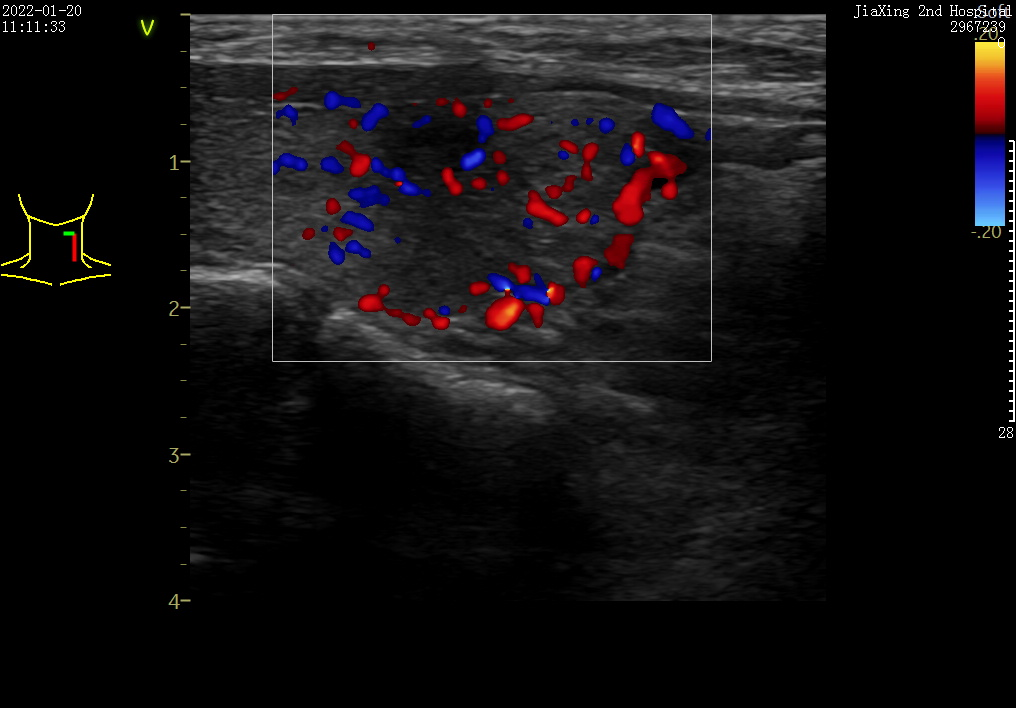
Ultrasound of the thyroid and neck.
Image 1: Colour Doppler.
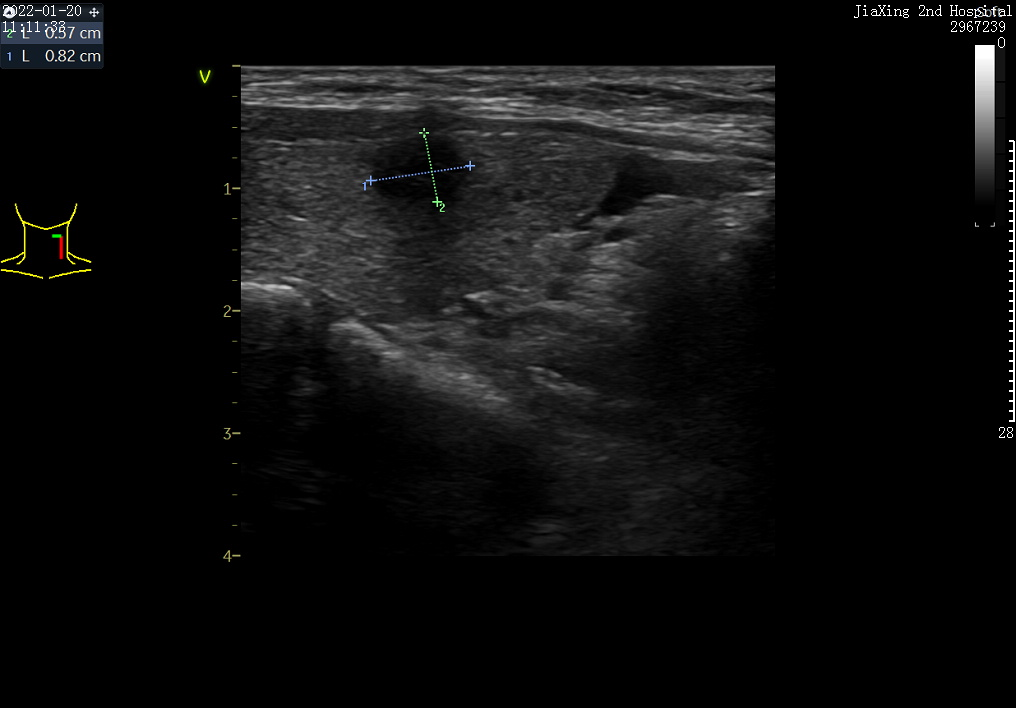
Image 2: B-mode, with calipers.
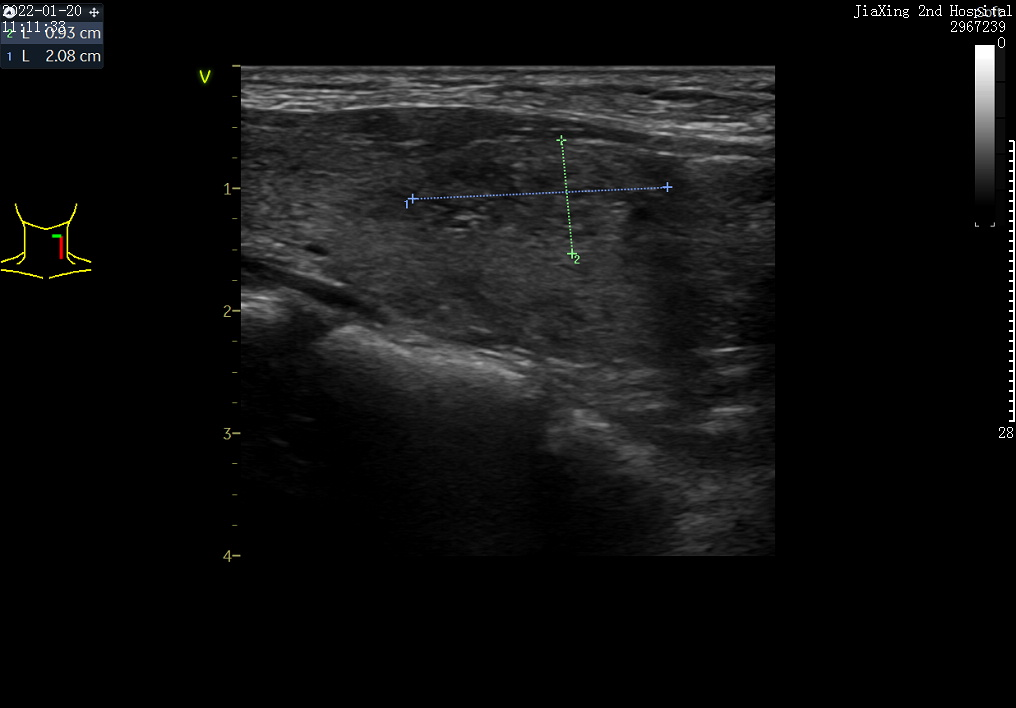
Image 3: B-mode, with calipers.
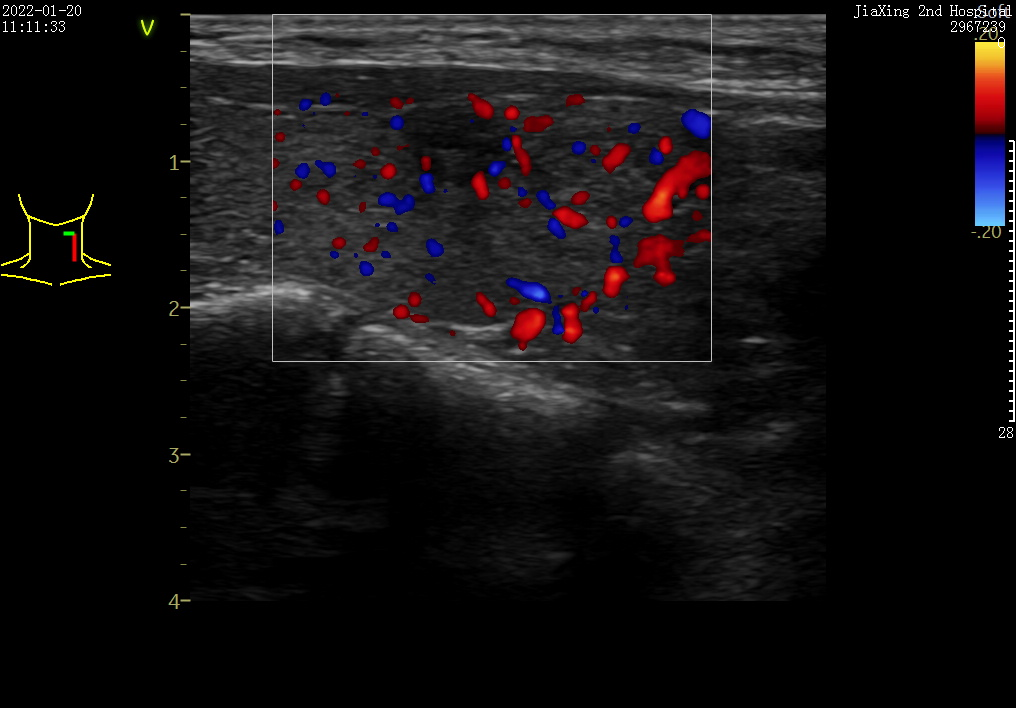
Image 4: Colour Doppler.
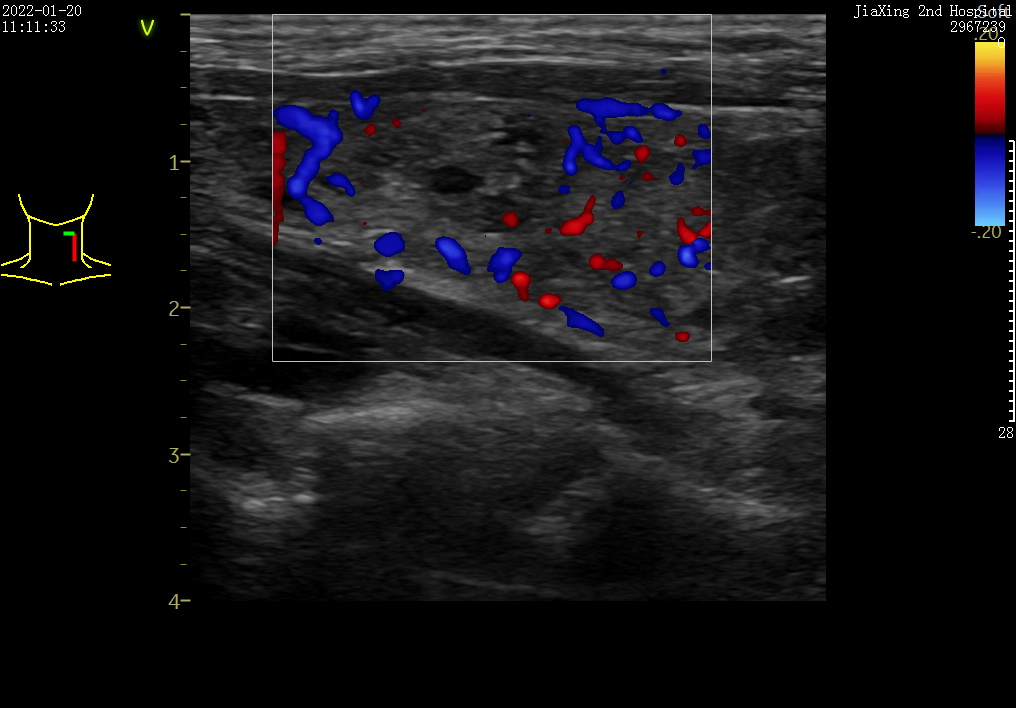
Image 5: Colour Doppler.
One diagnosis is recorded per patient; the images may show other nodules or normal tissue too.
Histology (surgical specimen): benign.